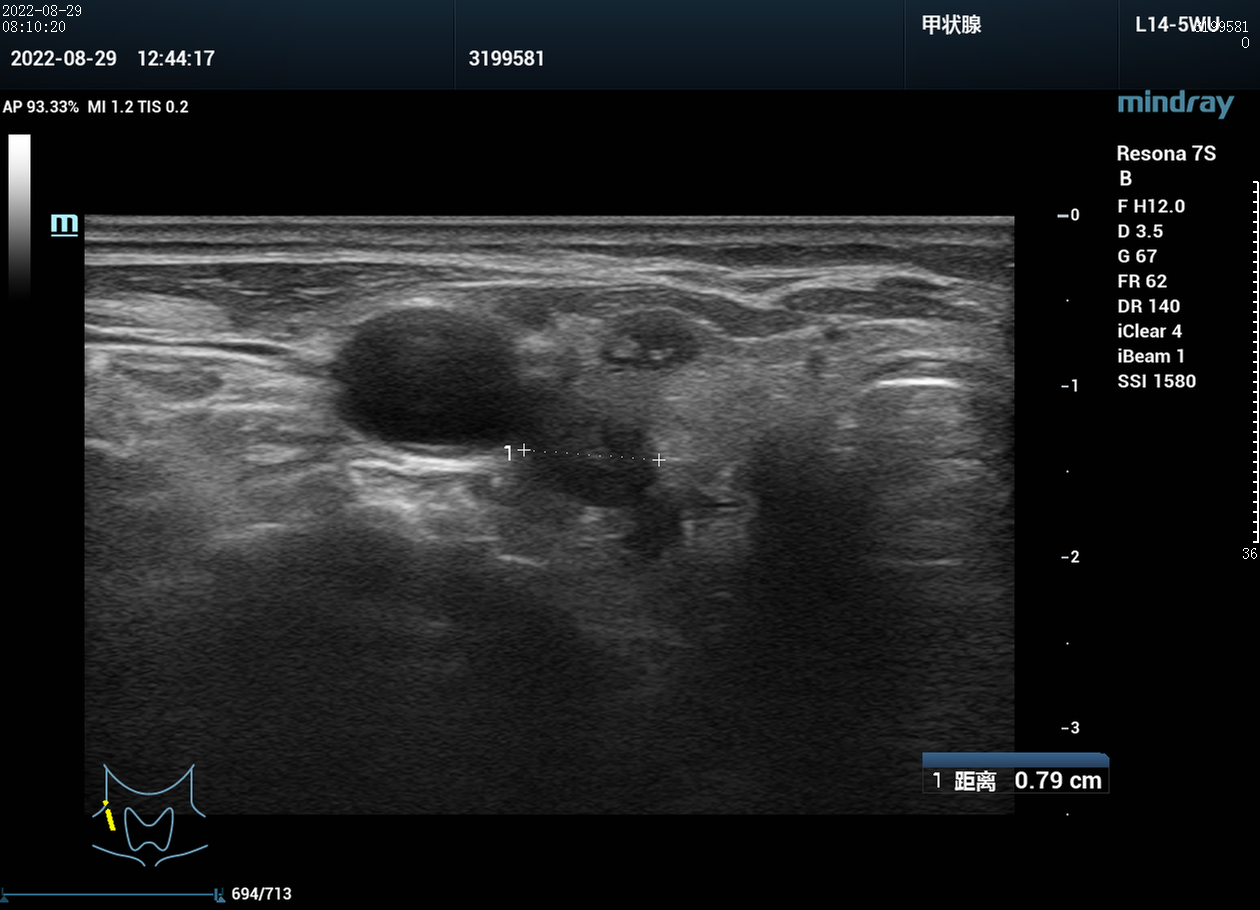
Thyroid and neck sonography.
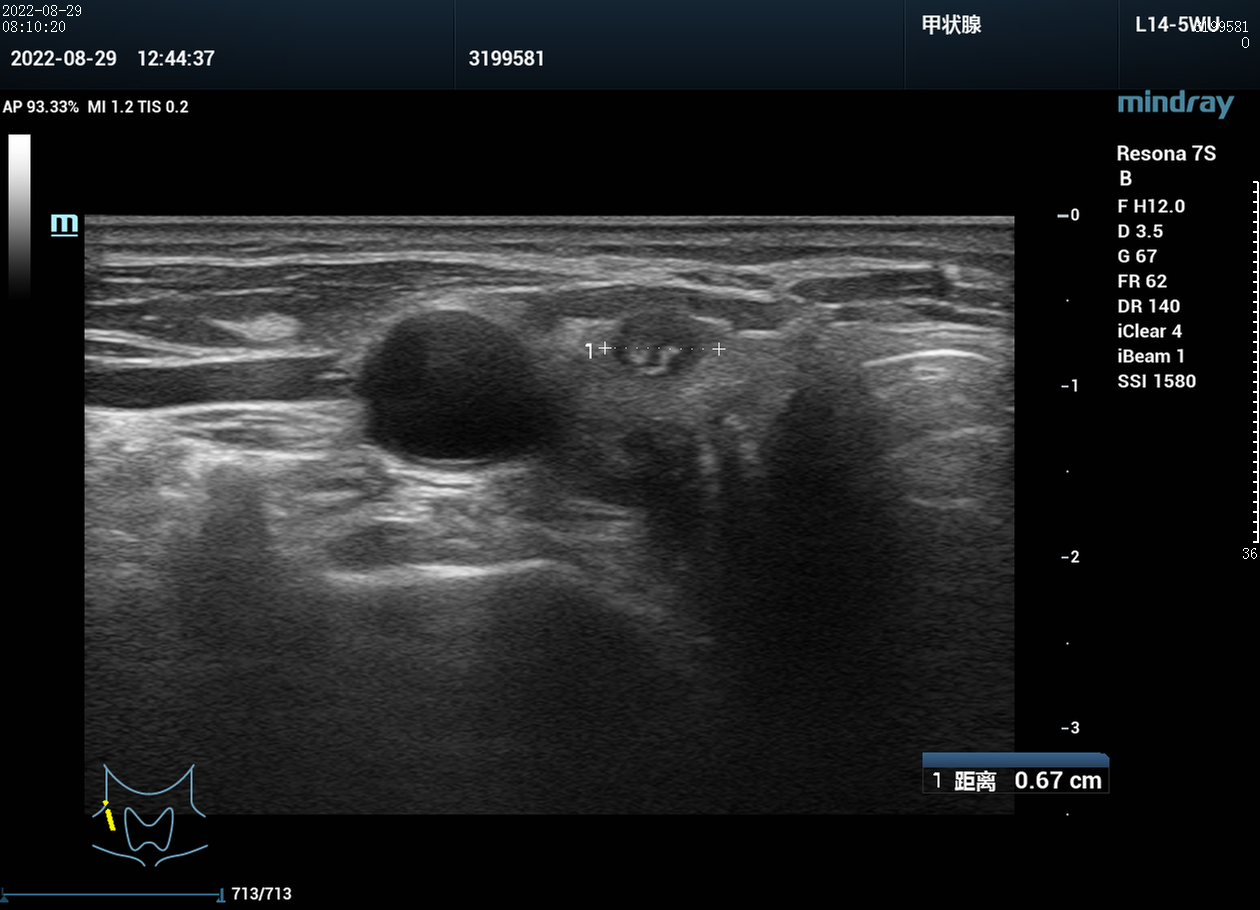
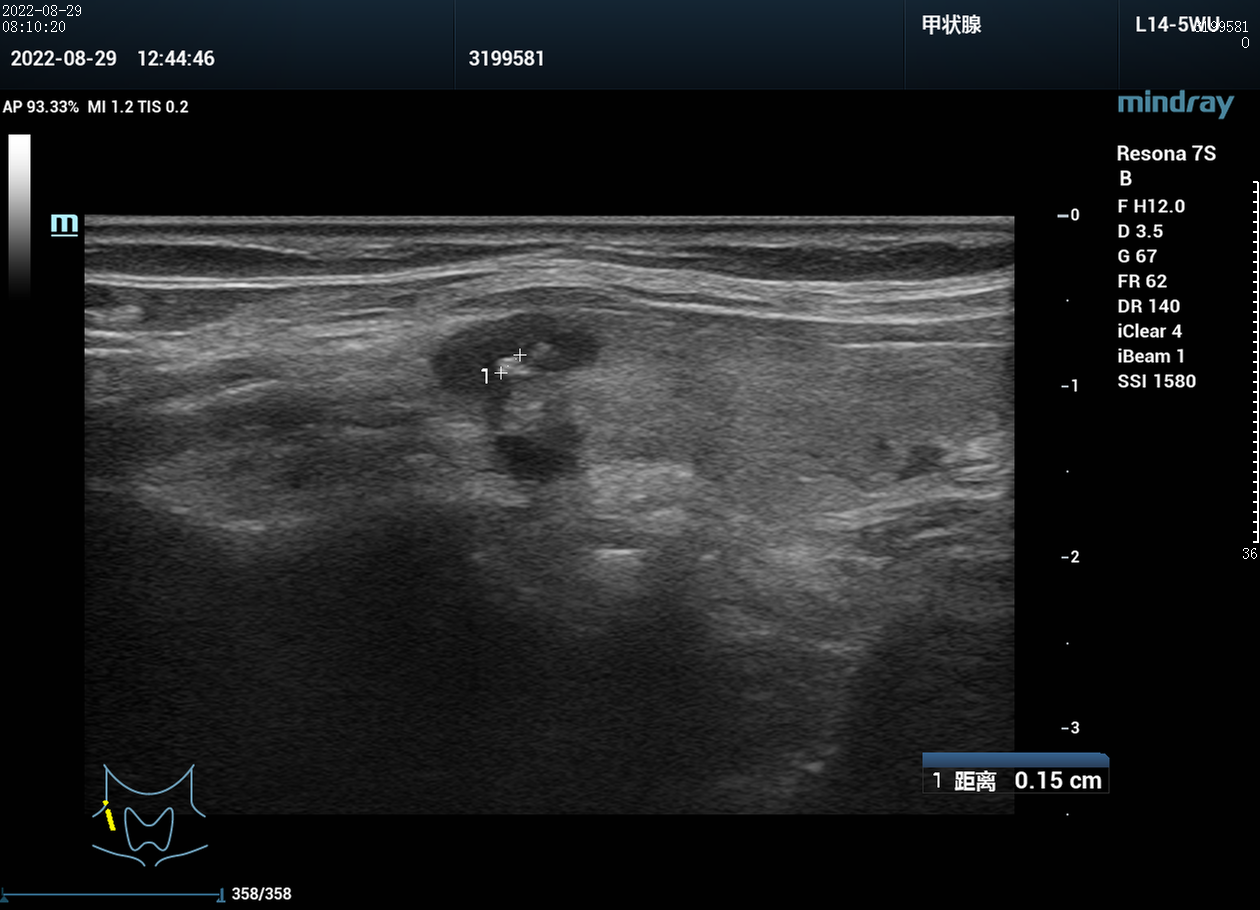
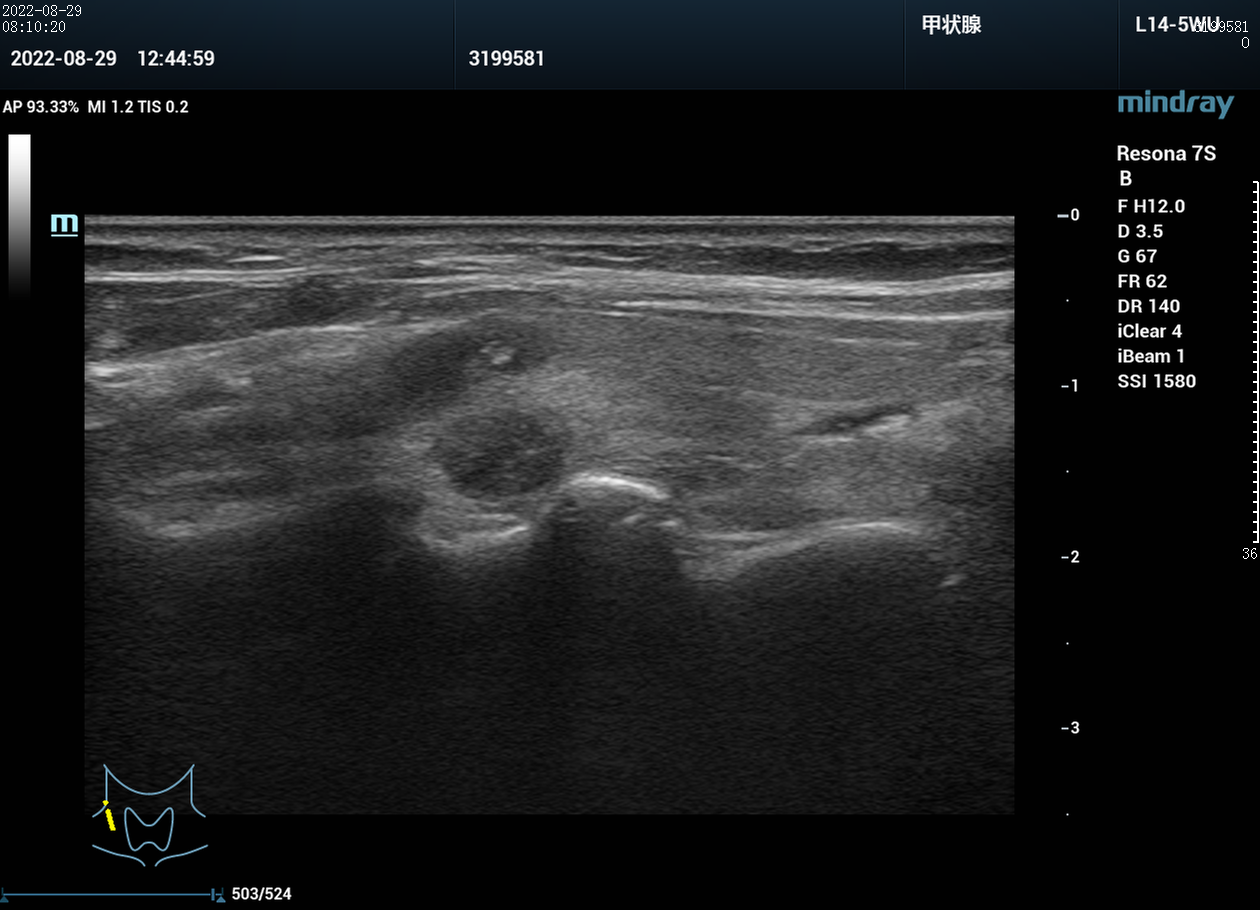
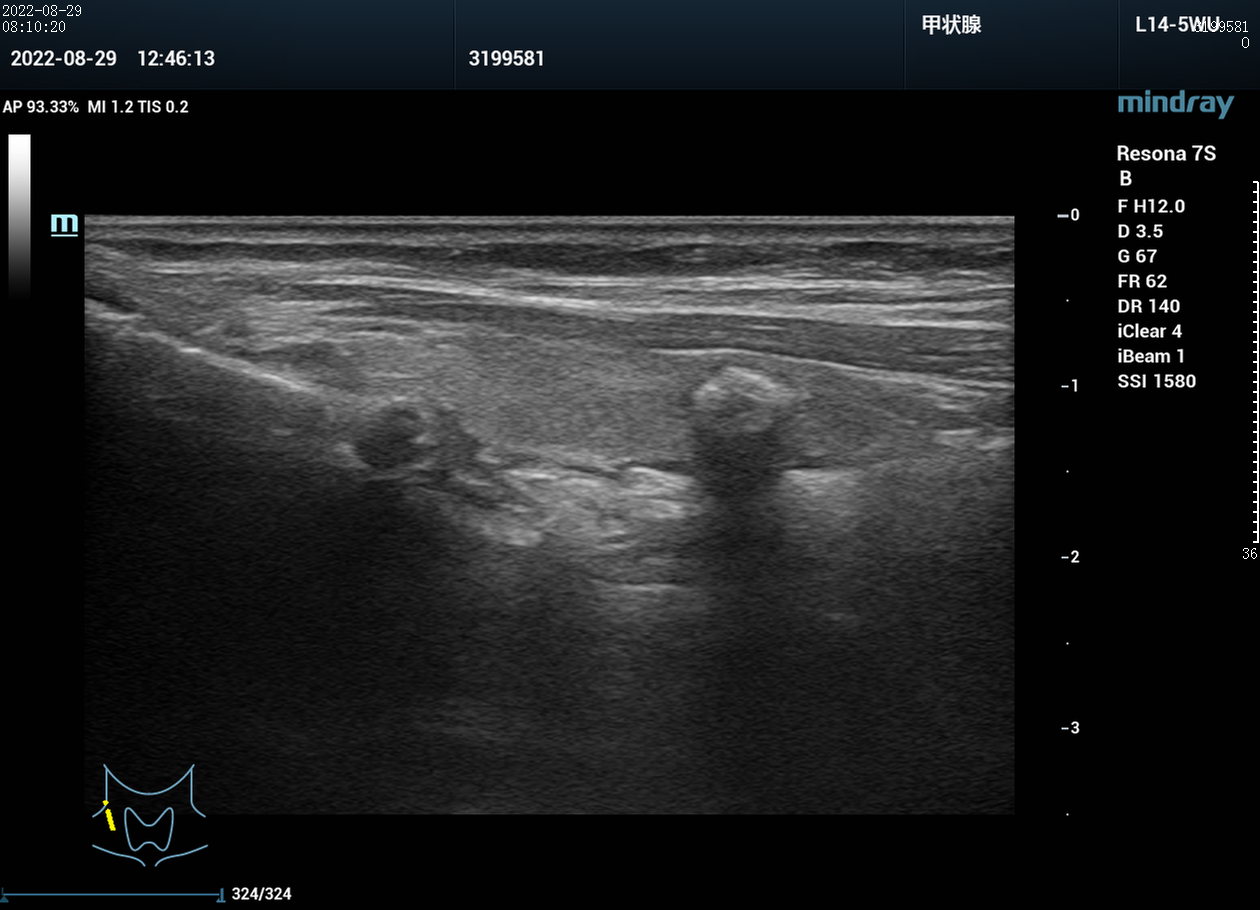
B-mode: all images. Transverse: image 1. Calipers are placed on images 1, 2 and 3.
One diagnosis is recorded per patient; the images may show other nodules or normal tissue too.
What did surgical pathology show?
Malignant.